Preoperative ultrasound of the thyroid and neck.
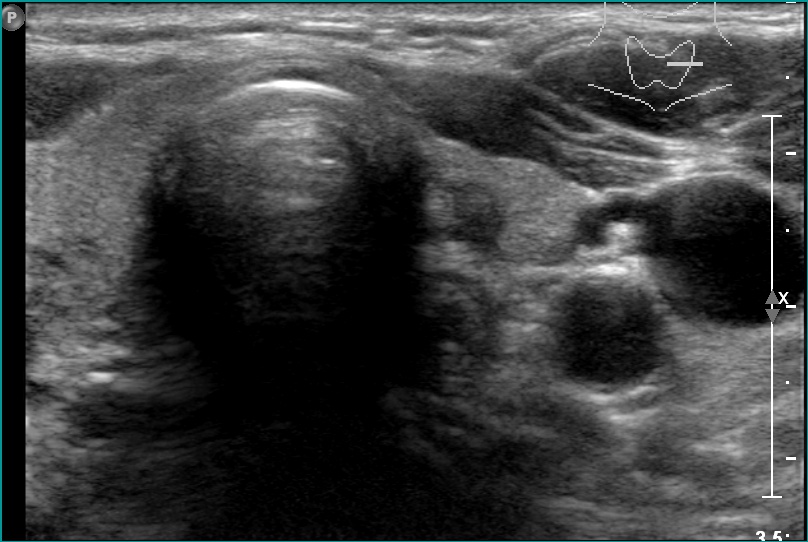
Image 1: Grey-scale, transverse.
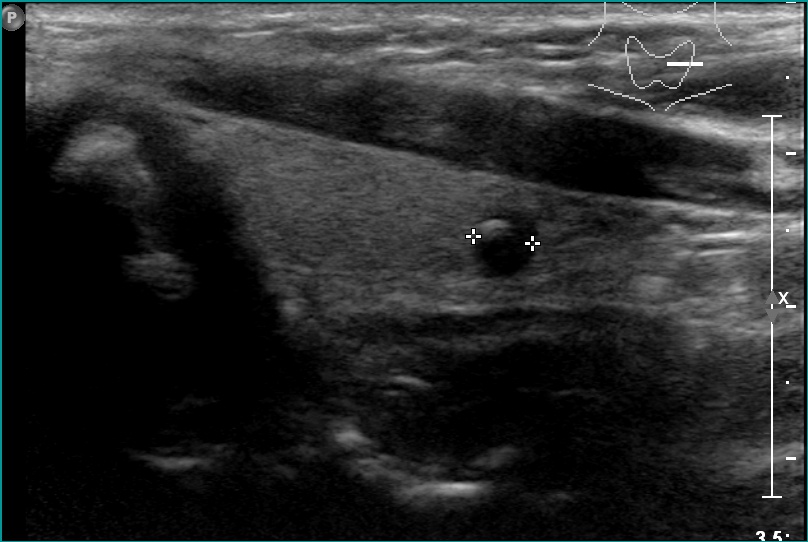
Image 2: Grey-scale, with calipers.
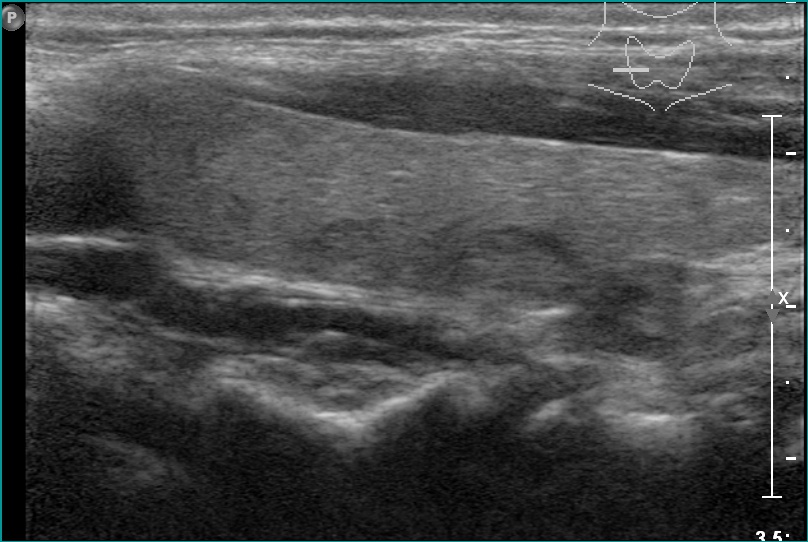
Image 3: Grey-scale.
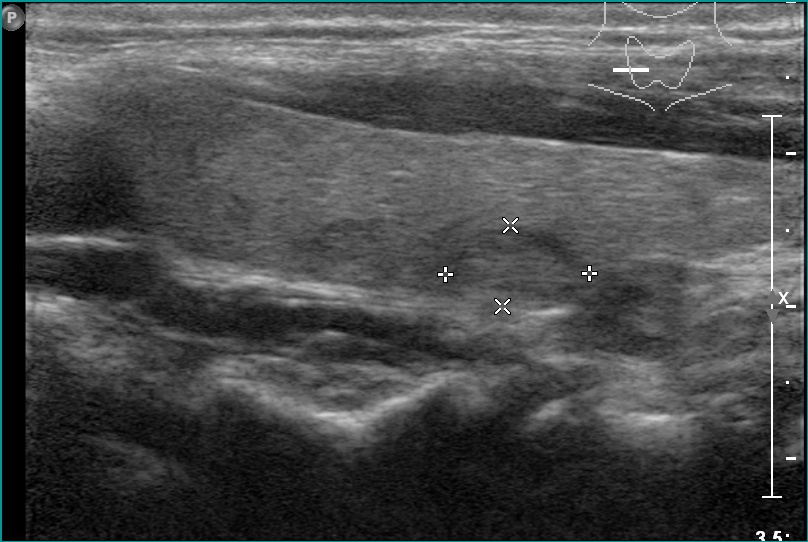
Image 4: Grey-scale, with calipers.
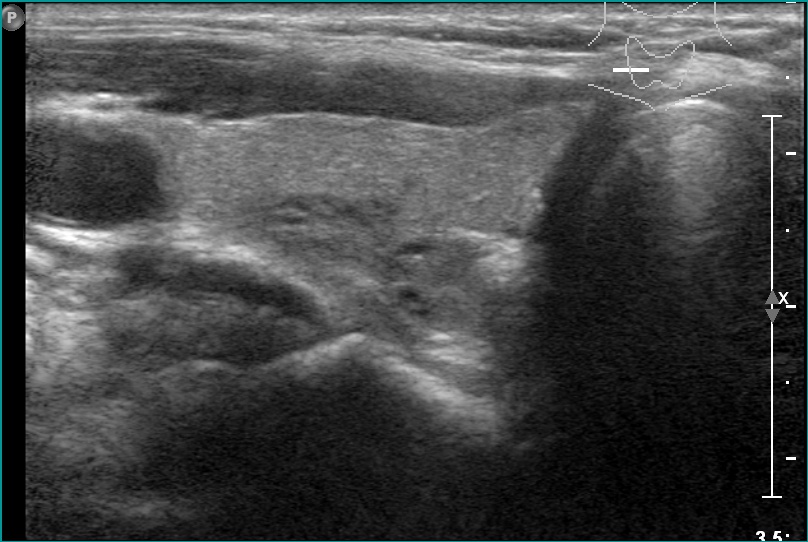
Image 5: Grey-scale.
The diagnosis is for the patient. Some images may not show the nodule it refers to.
The patient had thyroid surgery, and histology showed a malignant tumour.